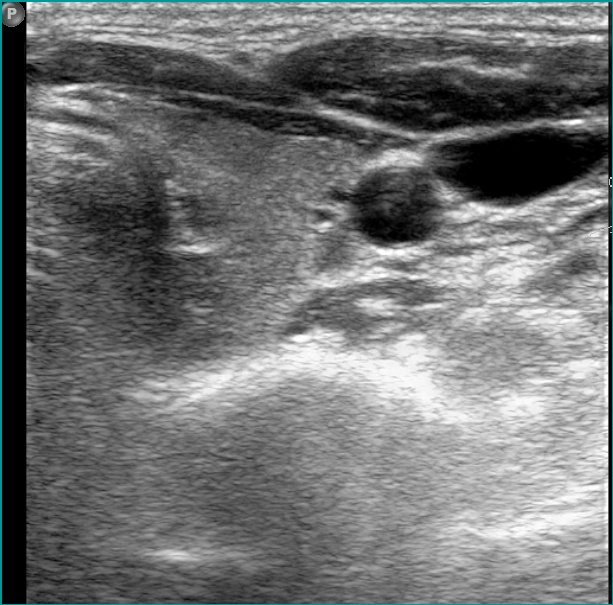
Thyroid ultrasound examination, with neck views.
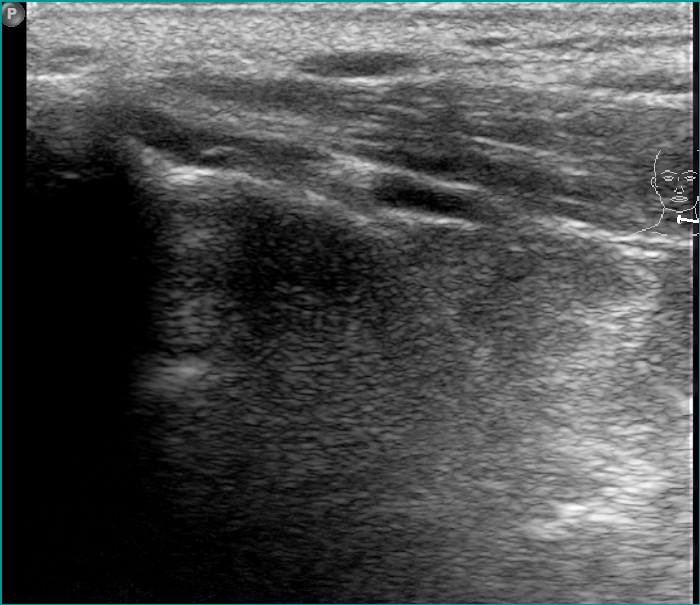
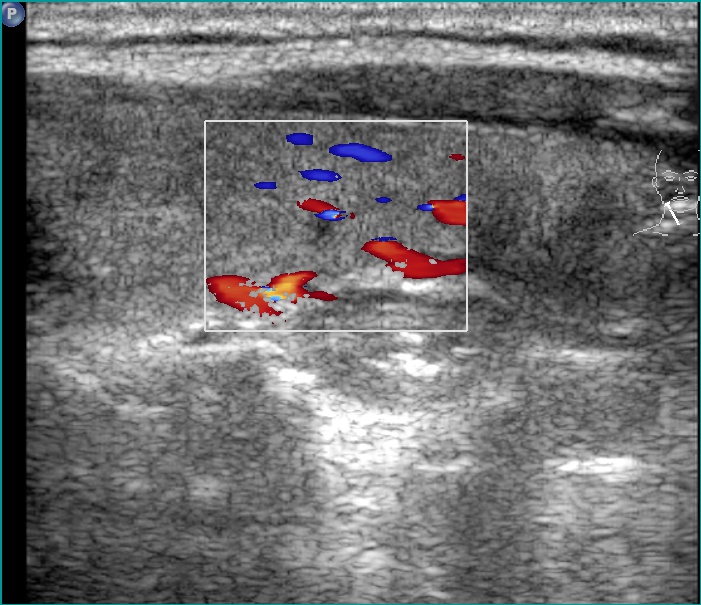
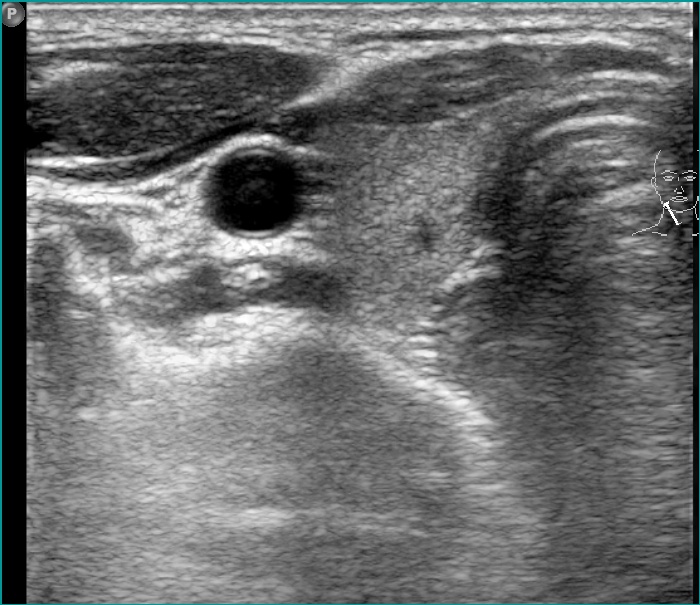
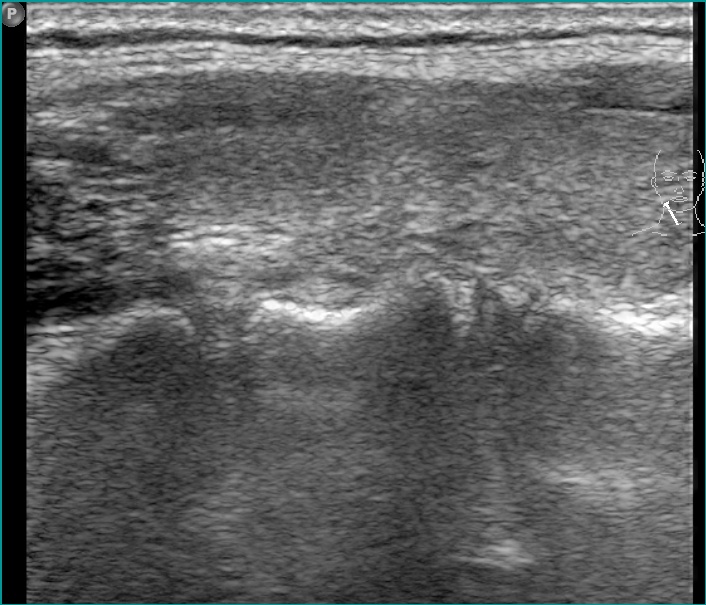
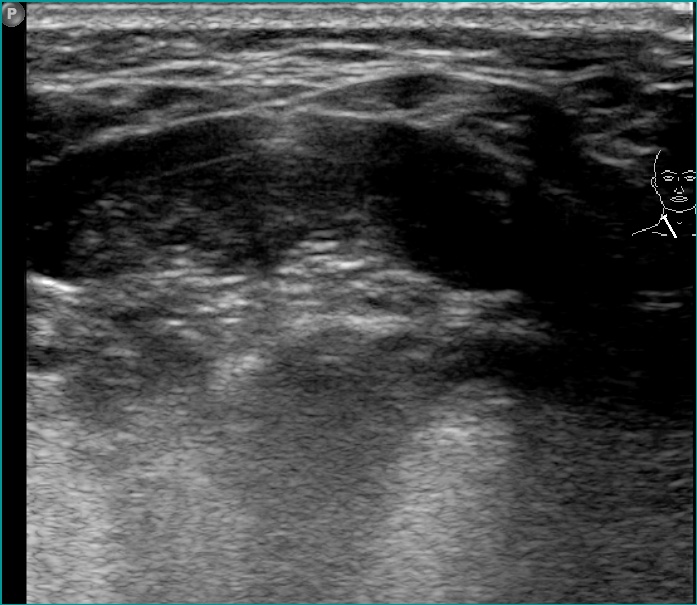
B-mode: images 1, 2, 4, 5 and 6. Colour flow Doppler: image 3. Transverse: images 1 and 4. Longitudinal: image 3. No calipers are shown.
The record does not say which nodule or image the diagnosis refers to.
Pathology after thyroid surgery: malignant.